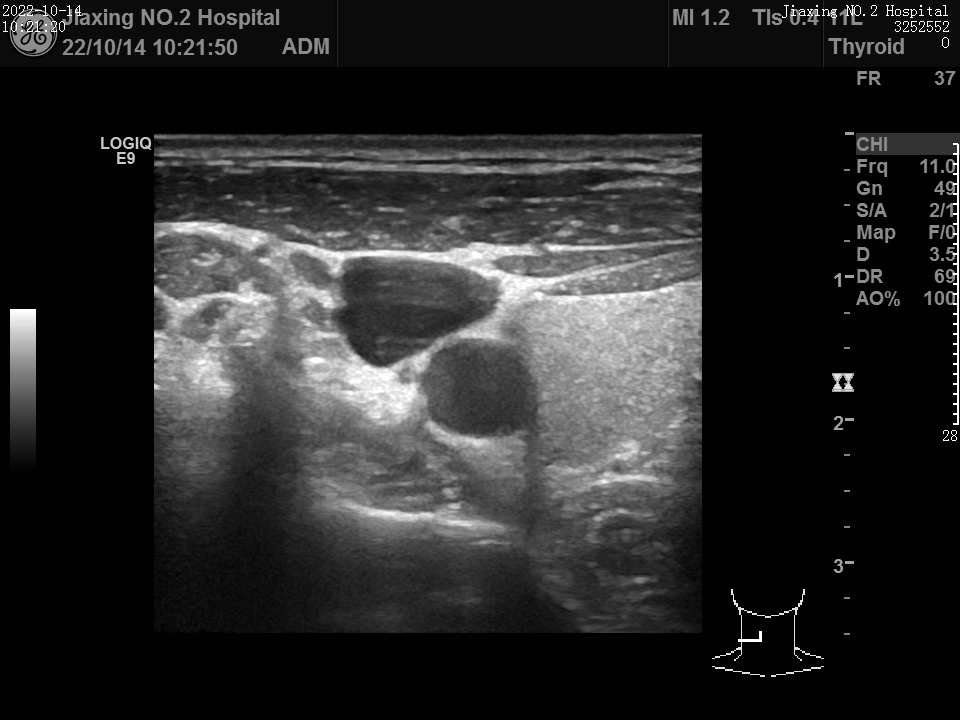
Ultrasound of the thyroid and neck.
Image 1: B-mode, transverse.
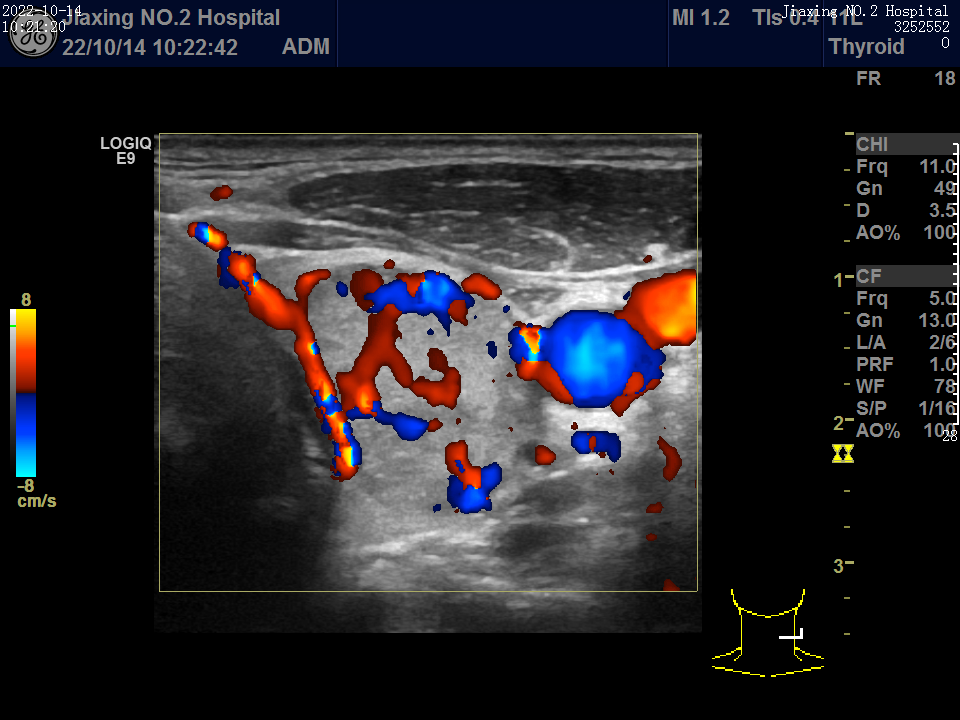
Image 2: Colour flow Doppler, transverse.
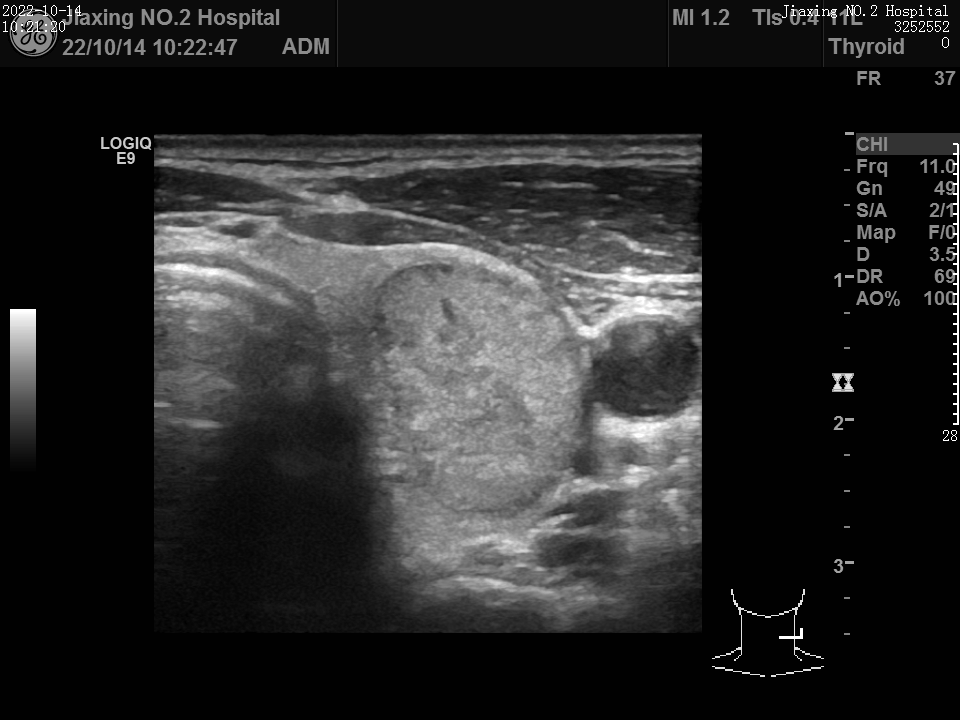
Image 3: B-mode, transverse.
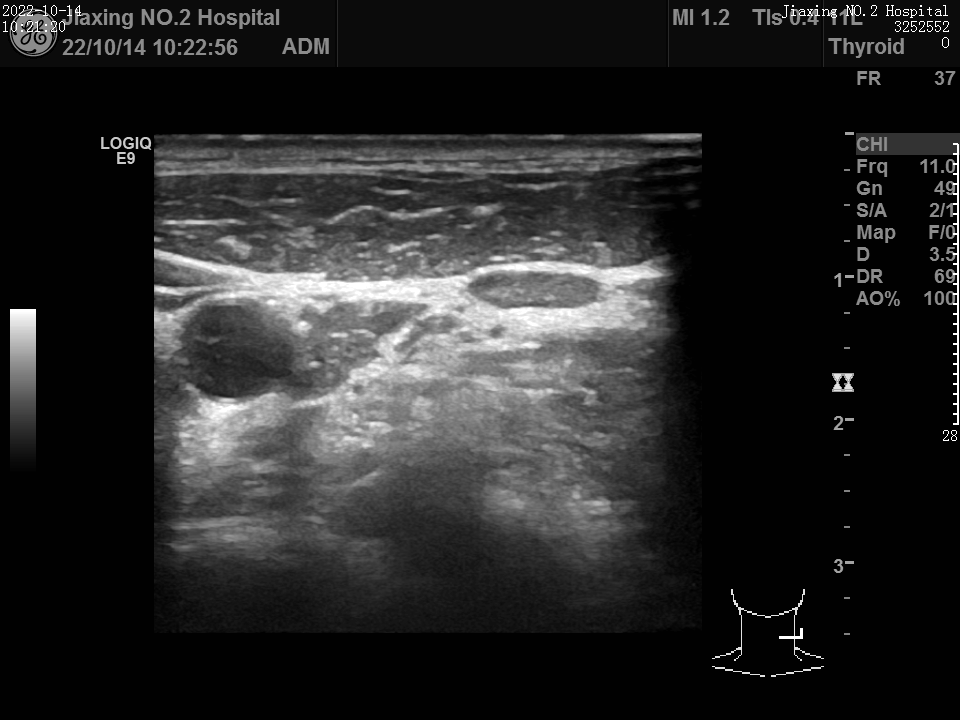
Image 4: B-mode.
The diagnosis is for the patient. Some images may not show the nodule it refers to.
Final histological diagnosis after thyroidectomy: benign.